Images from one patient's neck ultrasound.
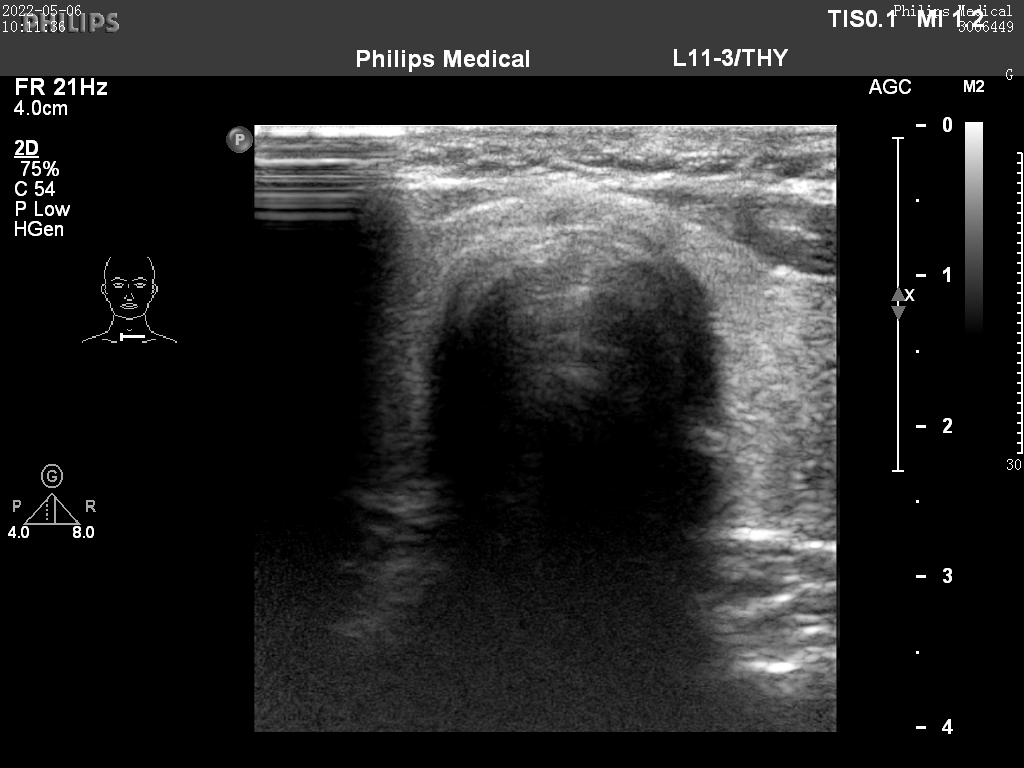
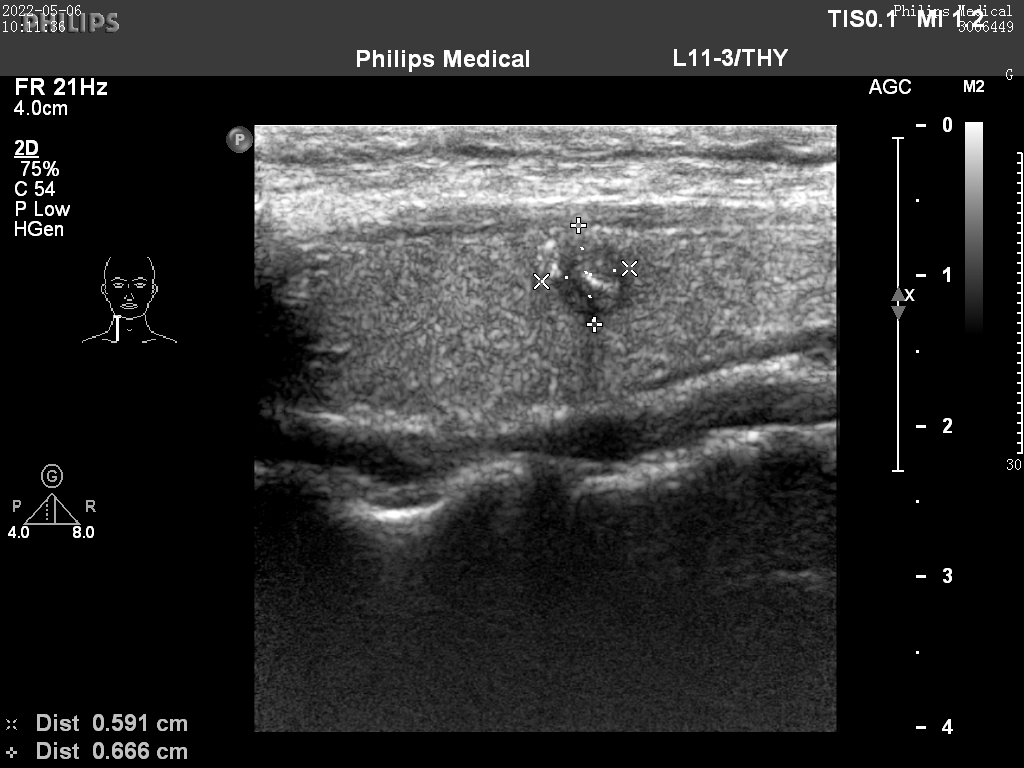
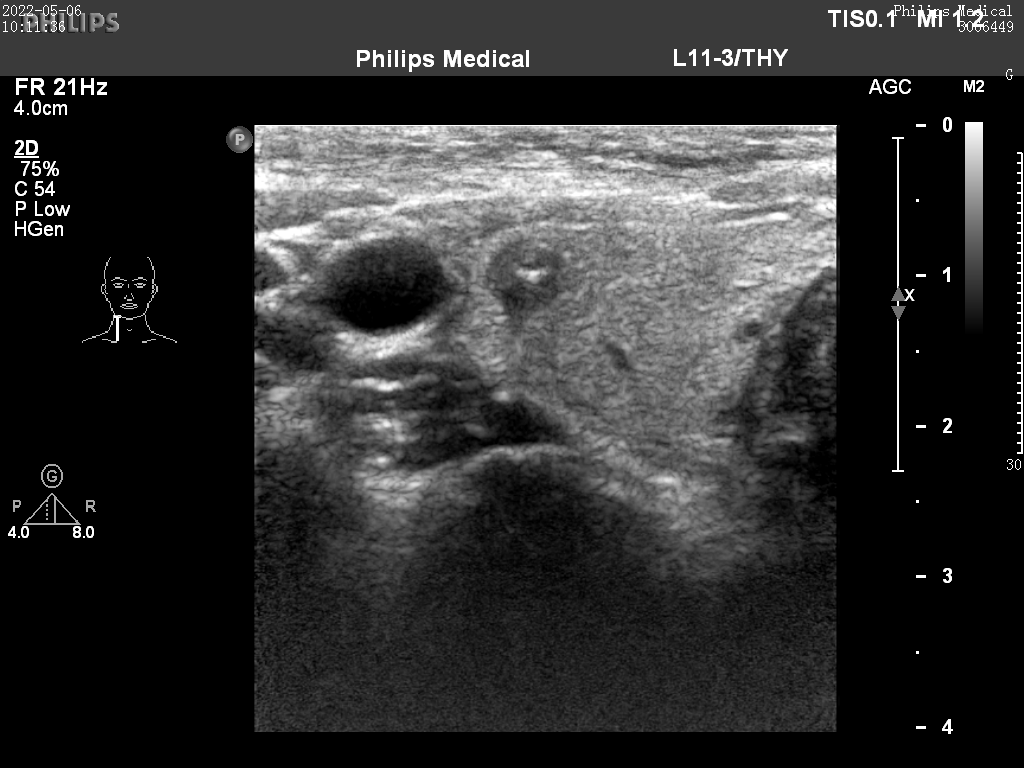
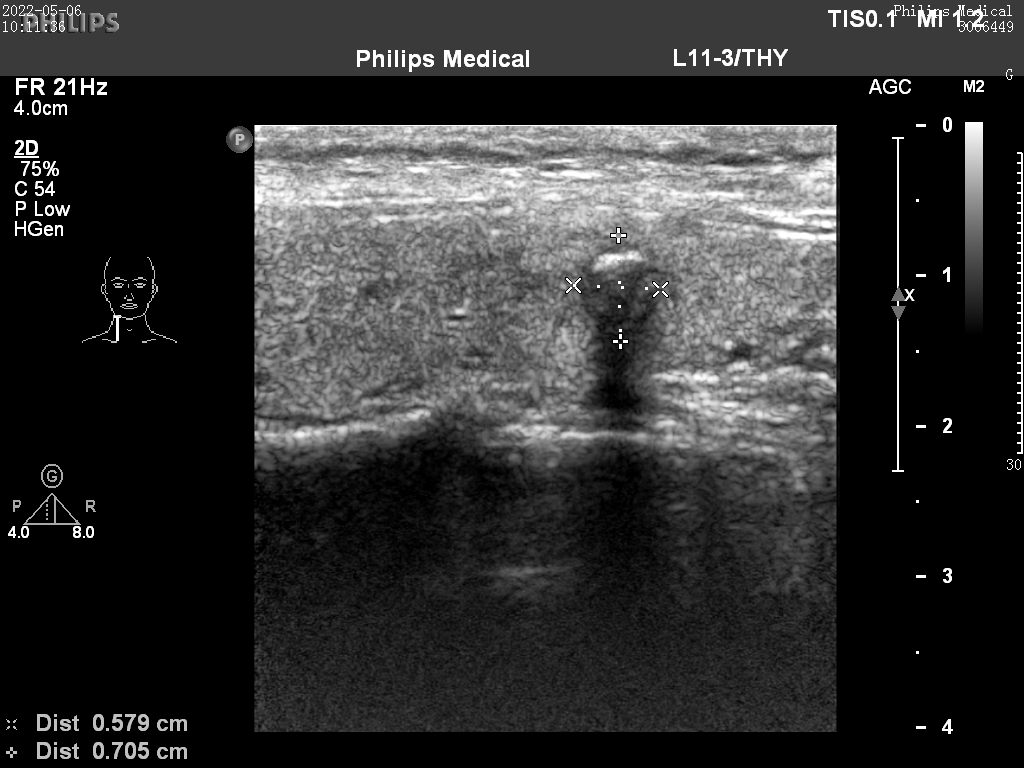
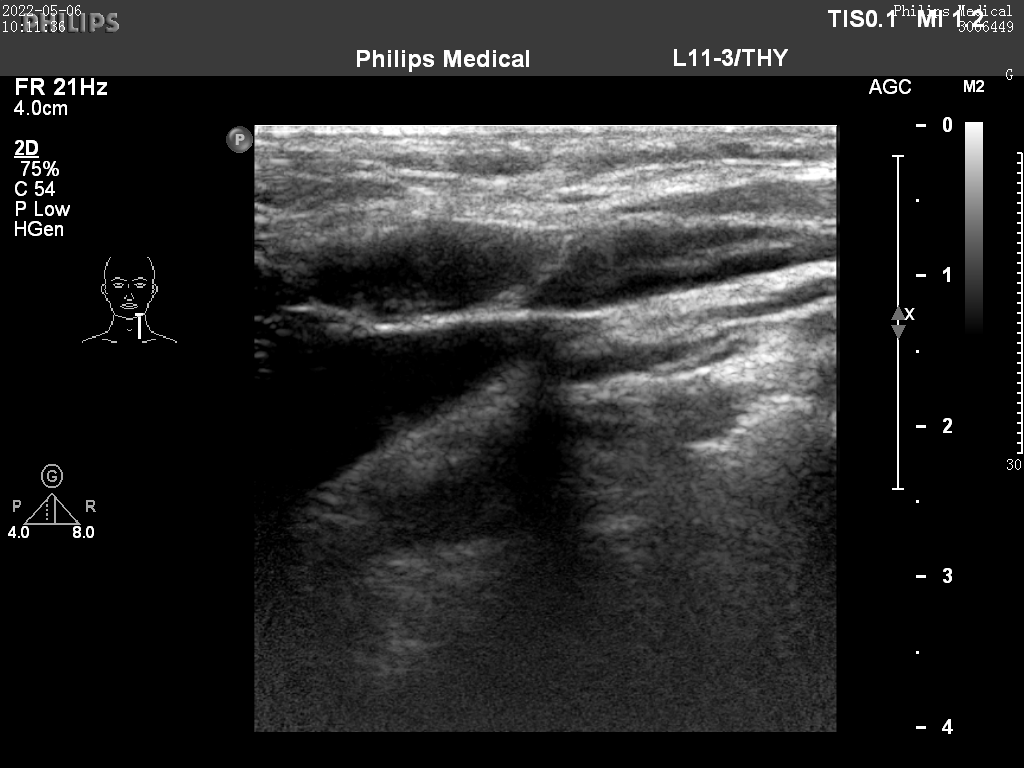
Grey-scale: all images. Transverse: image 1. Longitudinal: image 2. Calipers on images 2 and 4.
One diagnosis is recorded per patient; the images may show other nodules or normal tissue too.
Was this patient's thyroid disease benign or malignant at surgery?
Surgical histology: malignant.